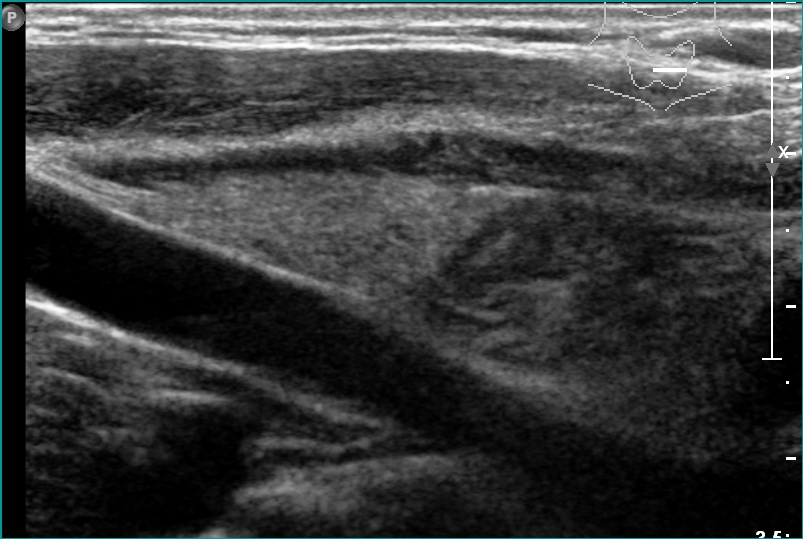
Ultrasound of the thyroid and neck.
Image 1: Grey-scale.
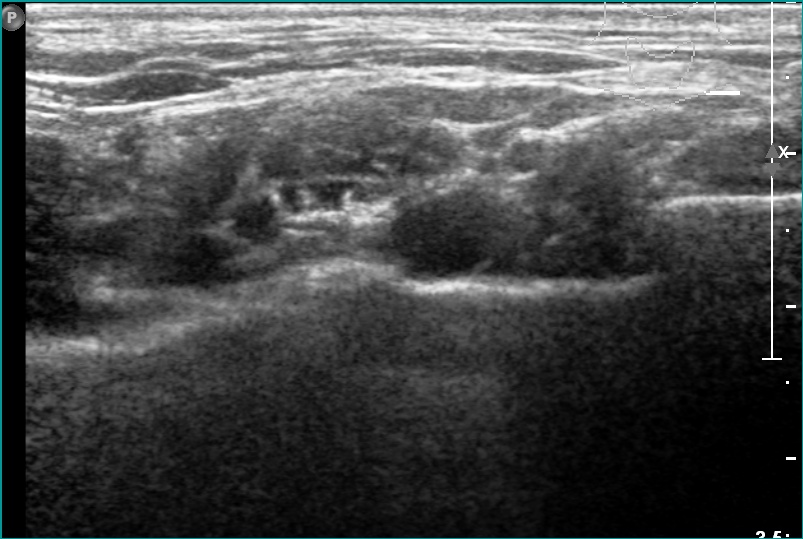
Image 2: Grey-scale.
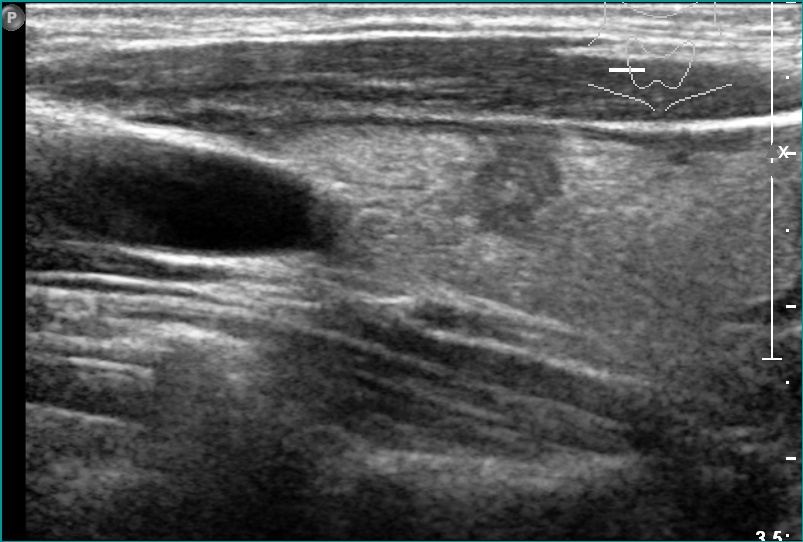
Image 3: Grey-scale.
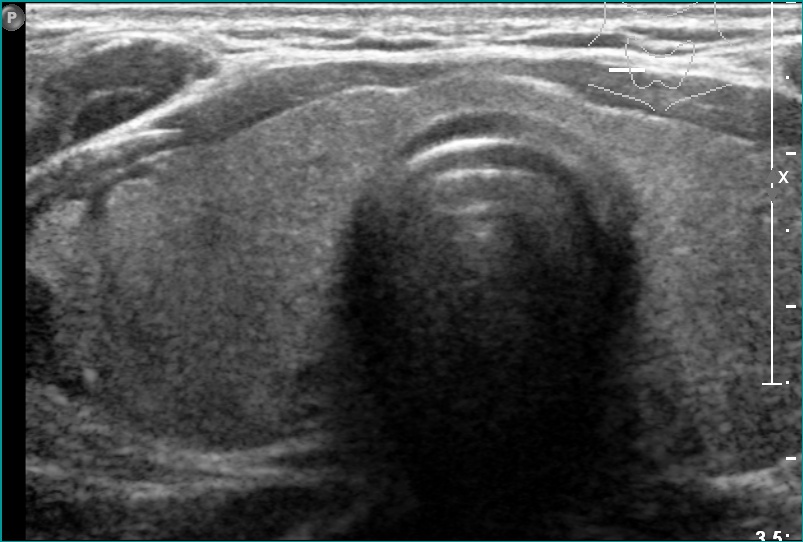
Image 4: Grey-scale, transverse.
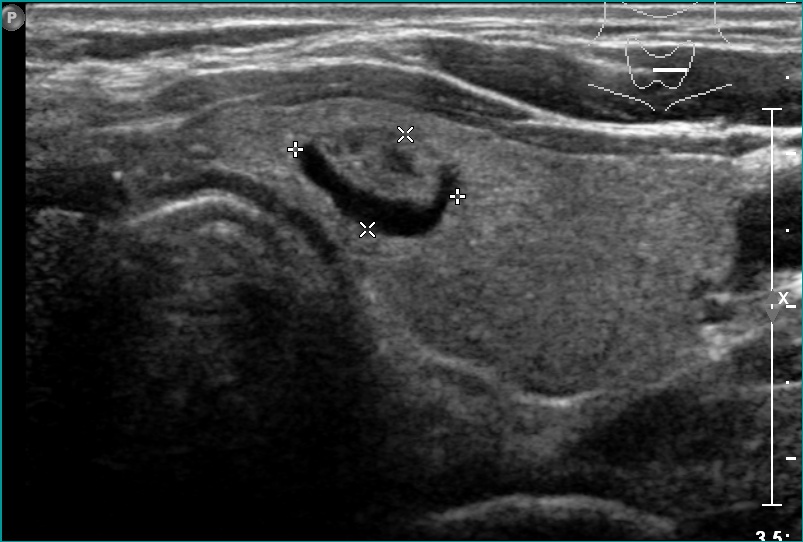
Image 5: Grey-scale, transverse, with calipers.
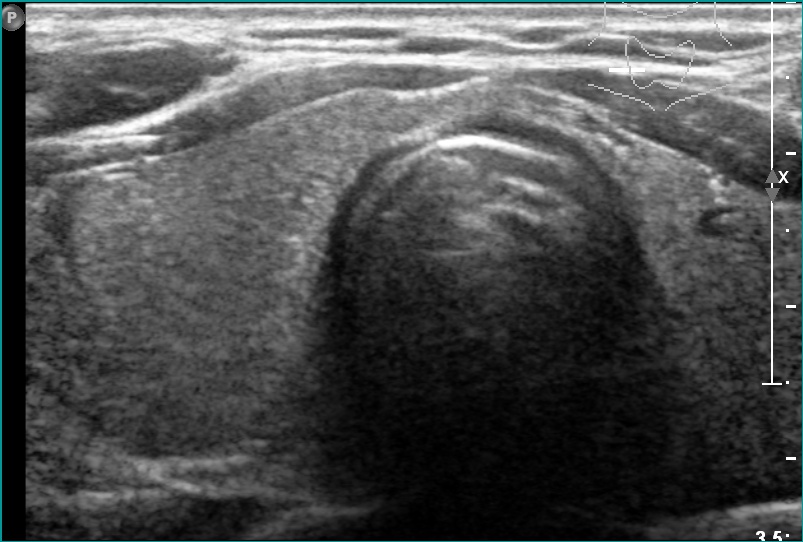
Image 6: Grey-scale, transverse.
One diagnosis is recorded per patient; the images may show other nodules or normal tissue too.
The thyroid tissue removed at surgery was malignant on histology.